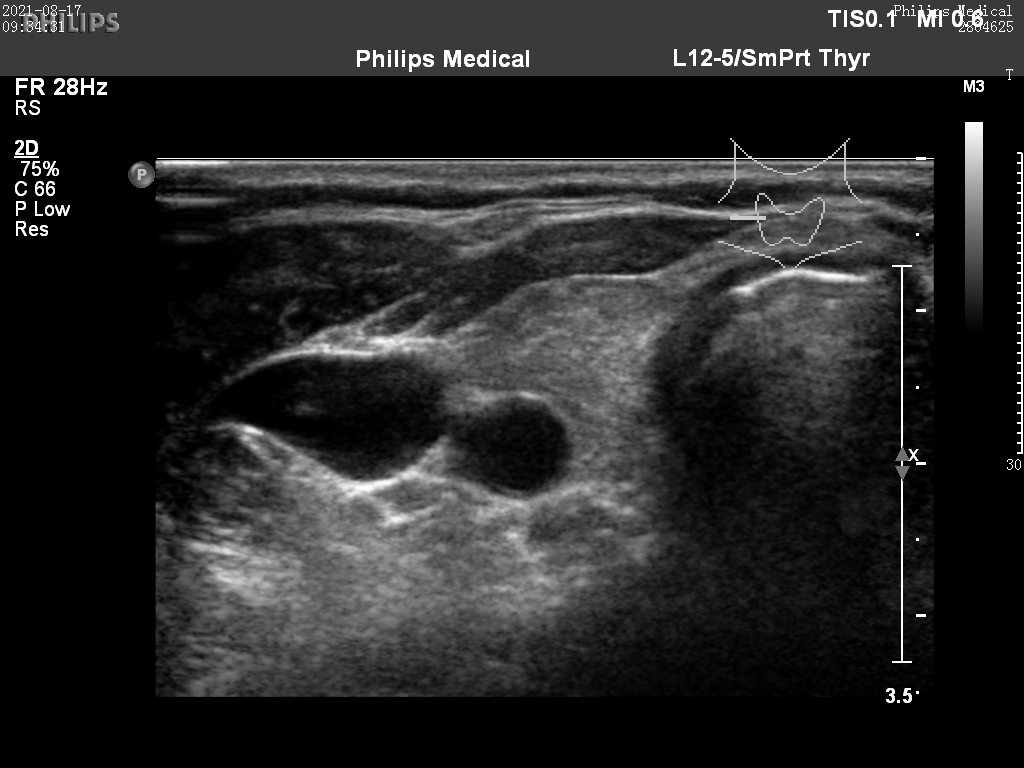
Thyroid ultrasound examination, with neck views.
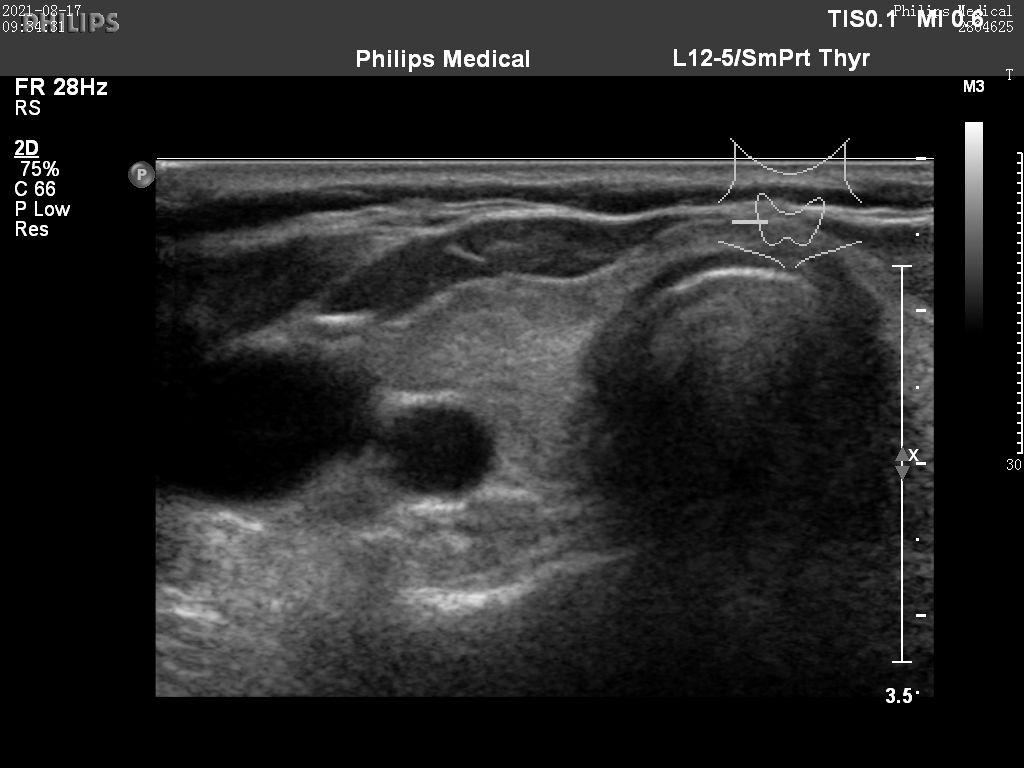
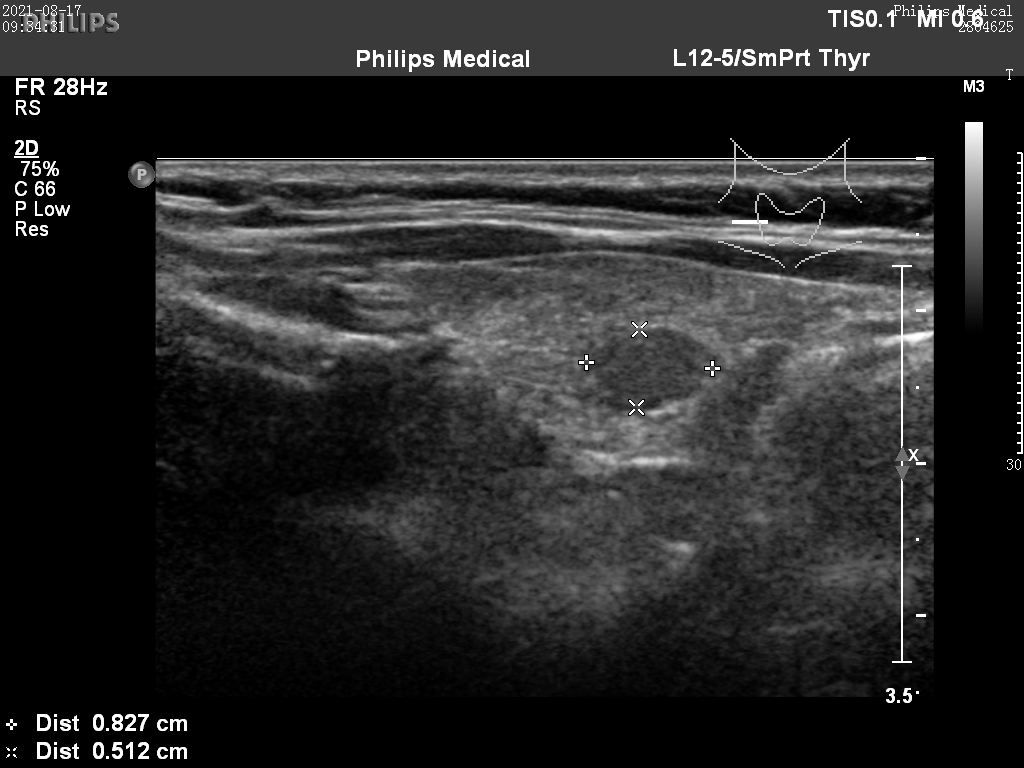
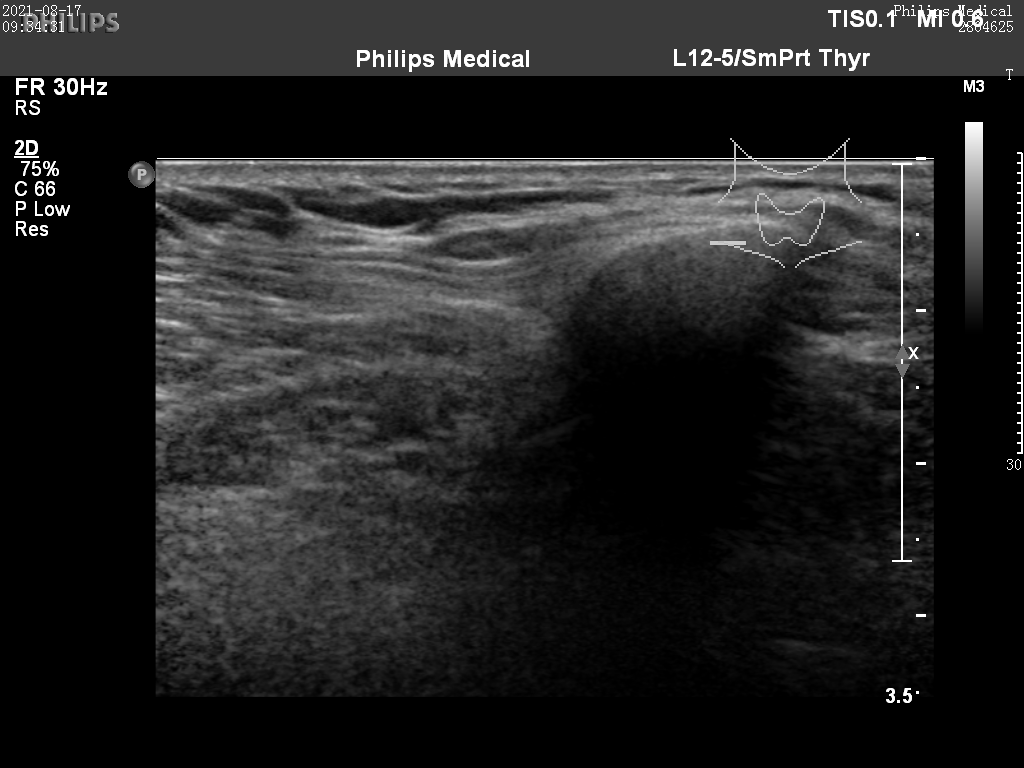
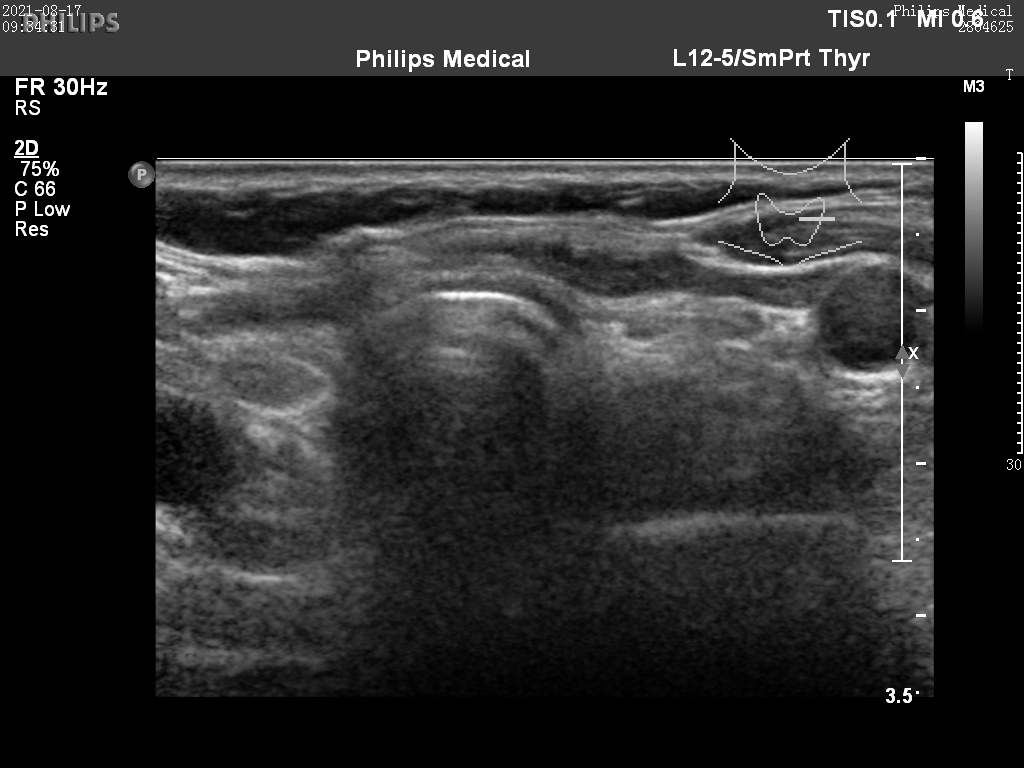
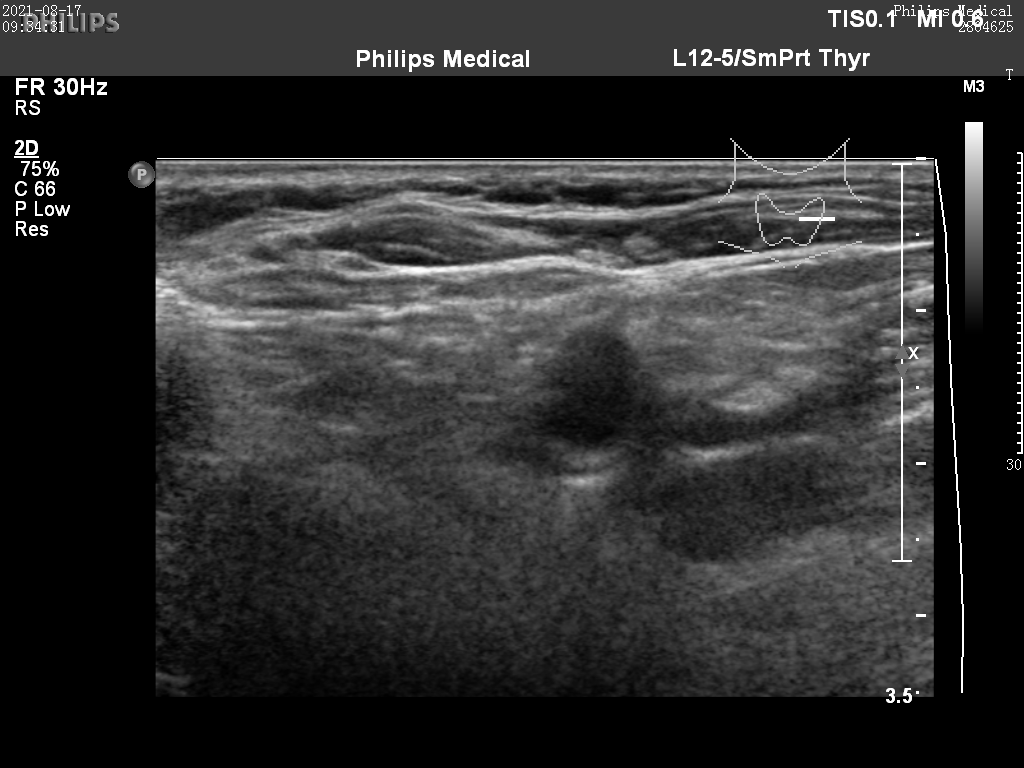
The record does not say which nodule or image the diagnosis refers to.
{"images": [{"image": 1, "mode": "B-mode", "plane": null, "calipers": false}, {"image": 2, "mode": "B-mode", "plane": "transverse", "calipers": false}, {"image": 3, "mode": "B-mode", "plane": null, "calipers": true}, {"image": 4, "mode": "B-mode", "plane": null, "calipers": false}, {"image": 5, "mode": "B-mode", "plane": "transverse", "calipers": false}, {"image": 6, "mode": "B-mode", "plane": null, "calipers": false}], "surgical_pathology": "benign"}